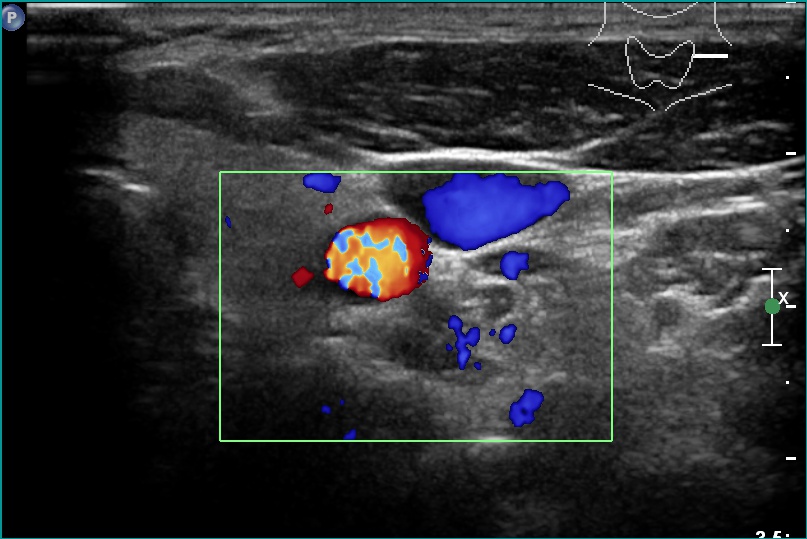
Thyroid ultrasound examination, with neck views.
Image 1: Colour Doppler, transverse.
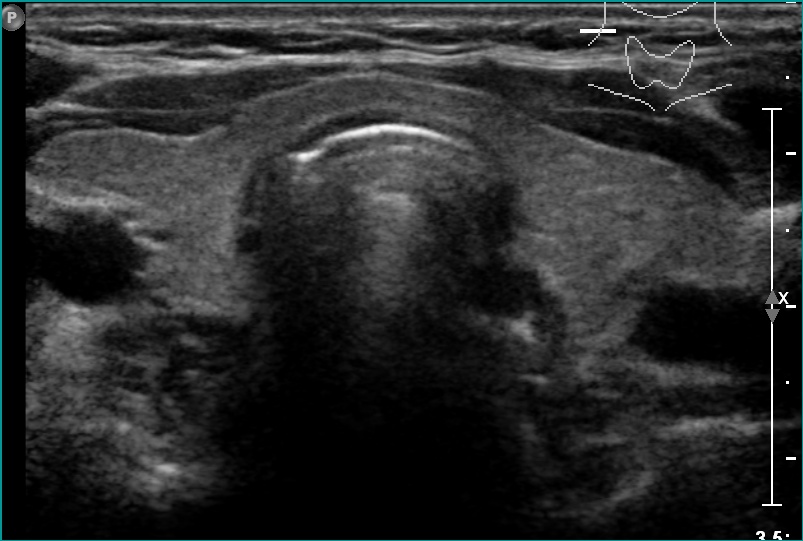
Image 2: Grey-scale, transverse.
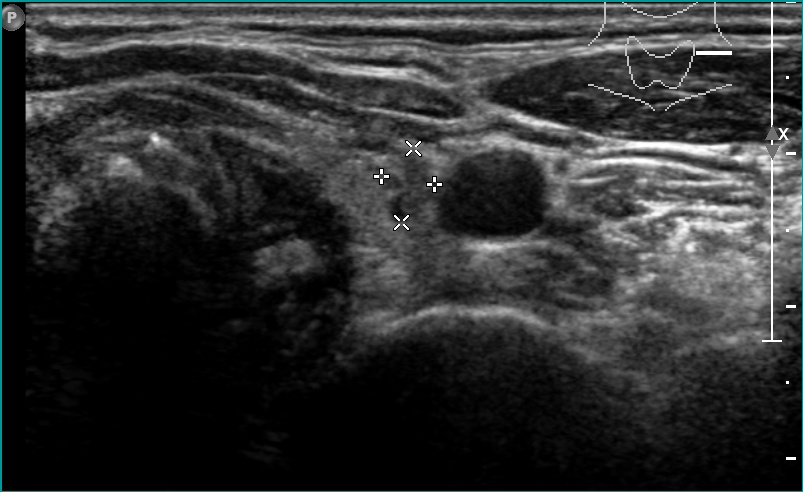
Image 3: Grey-scale, calipers placed.
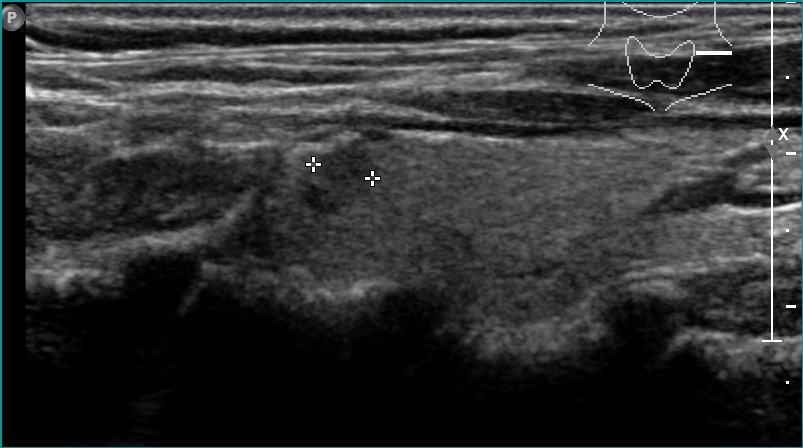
Image 4: Grey-scale, calipers placed.
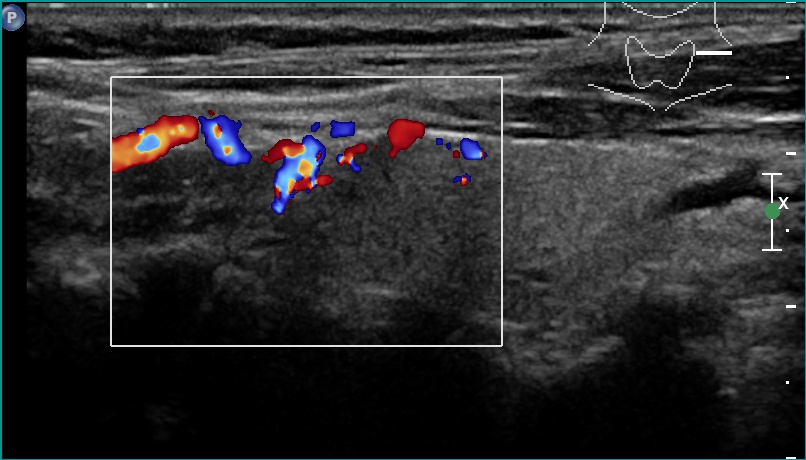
Image 5: Colour Doppler.
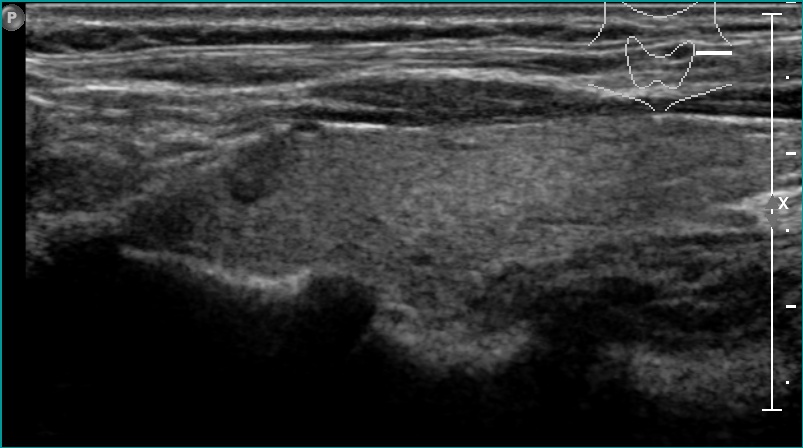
Image 6: Grey-scale.
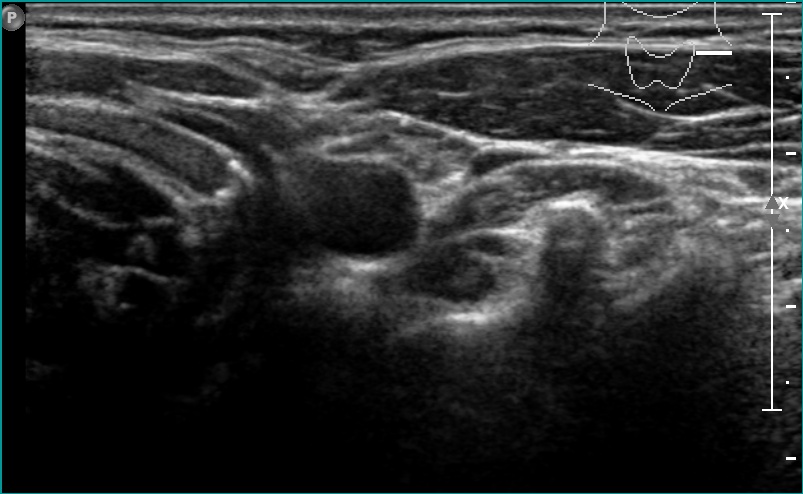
Image 7: Grey-scale.
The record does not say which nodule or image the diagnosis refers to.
Final histological diagnosis after thyroidectomy: malignant.